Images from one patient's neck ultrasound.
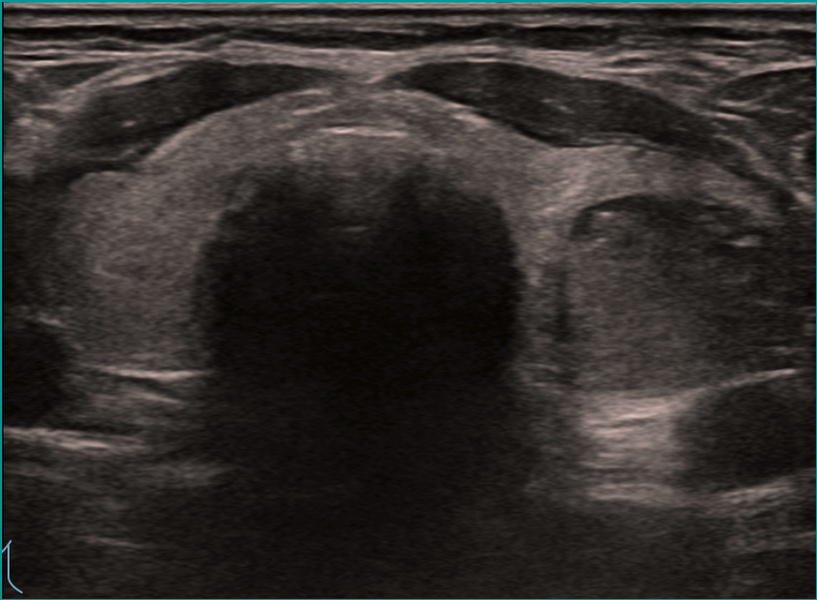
Image 1: Grey-scale, transverse.
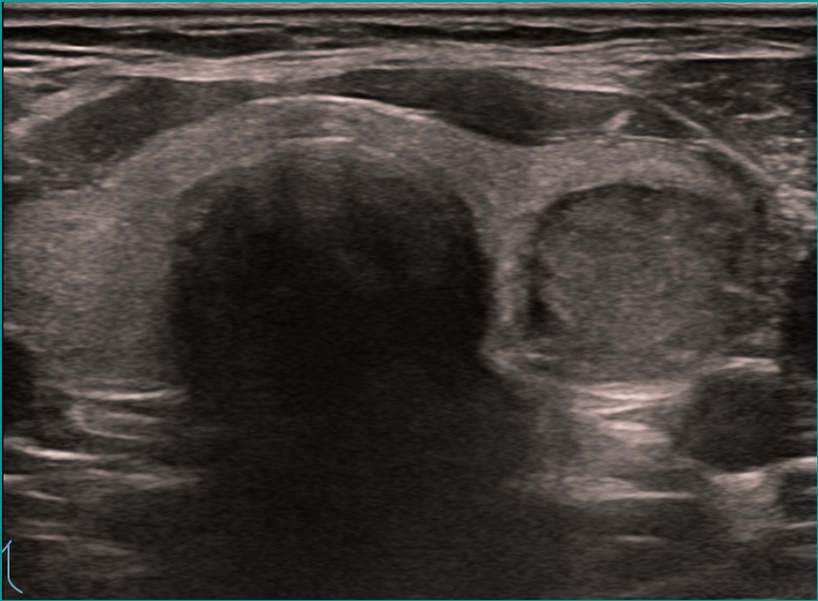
Image 2: Grey-scale, transverse.
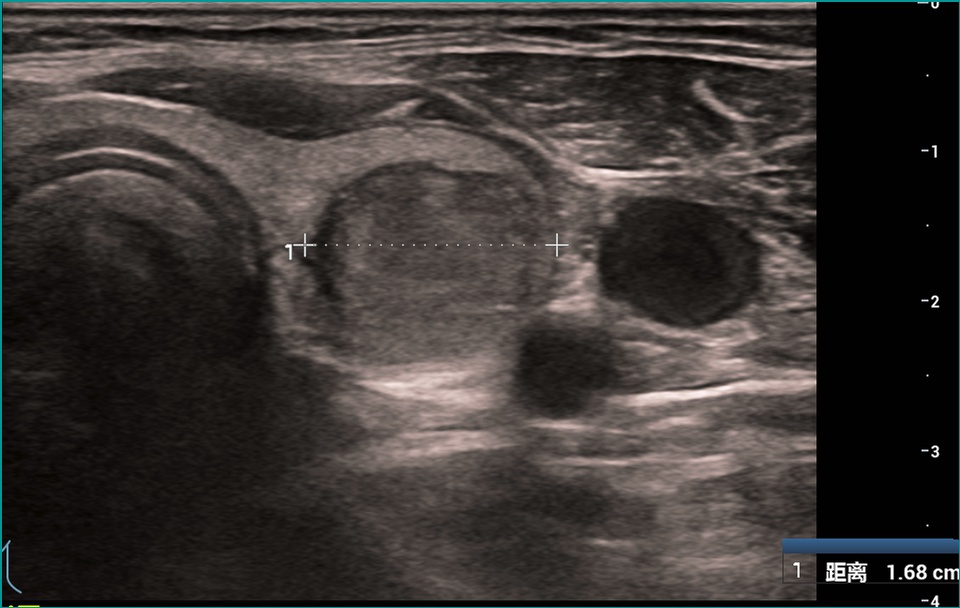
Image 3: Grey-scale, transverse, with calipers.
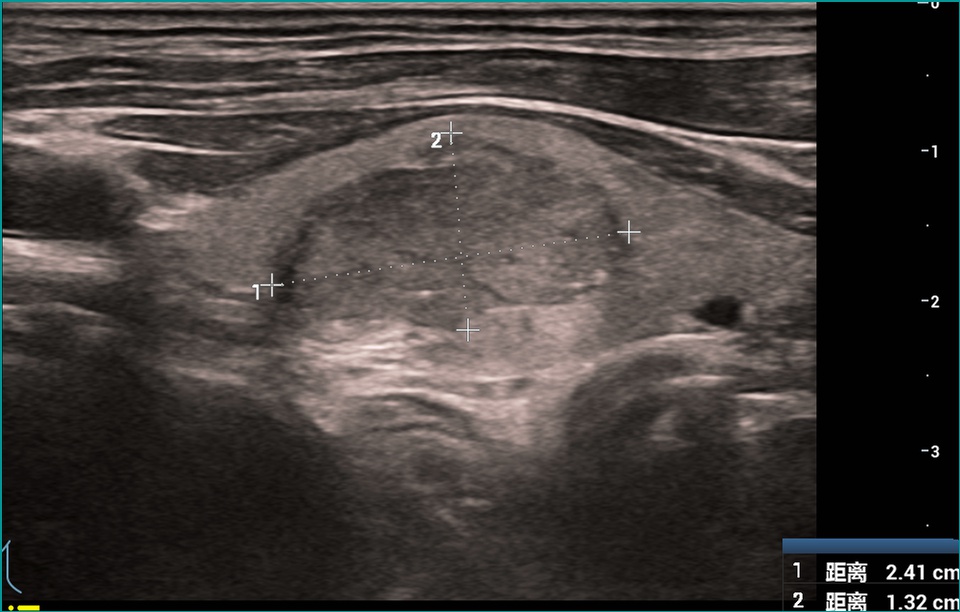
Image 4: Grey-scale, longitudinal, with calipers.
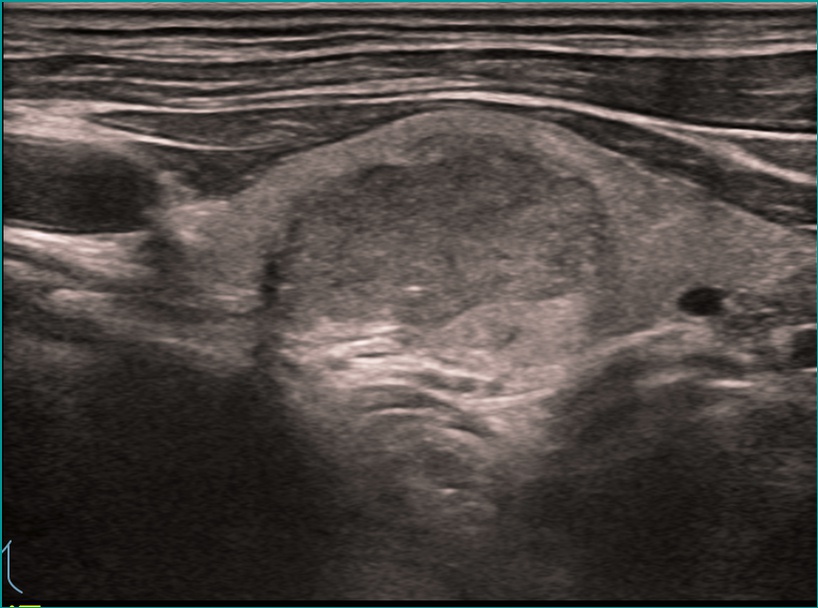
Image 5: Grey-scale.
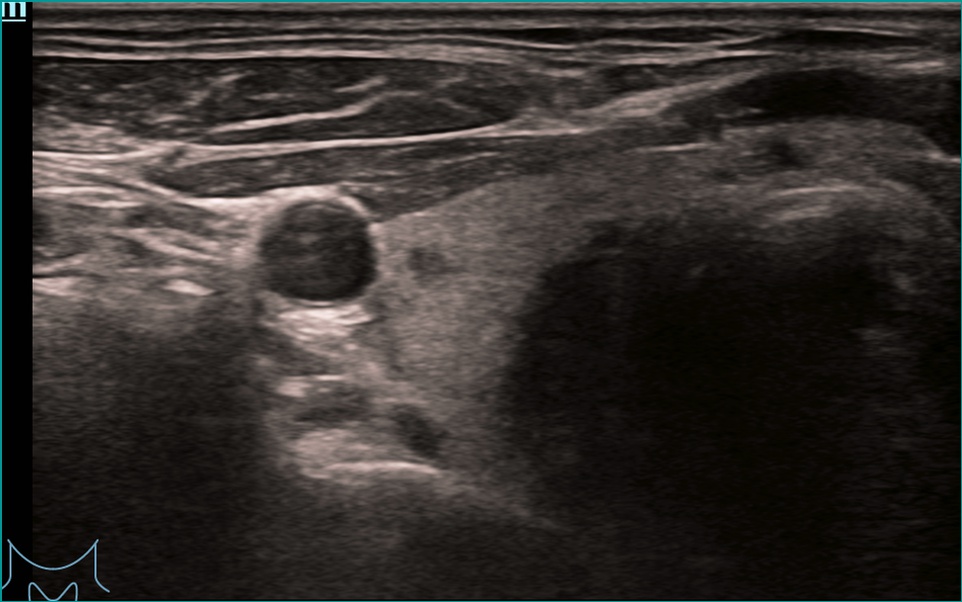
Image 6: Grey-scale, transverse.
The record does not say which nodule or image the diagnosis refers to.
Final histological diagnosis after thyroidectomy: malignant.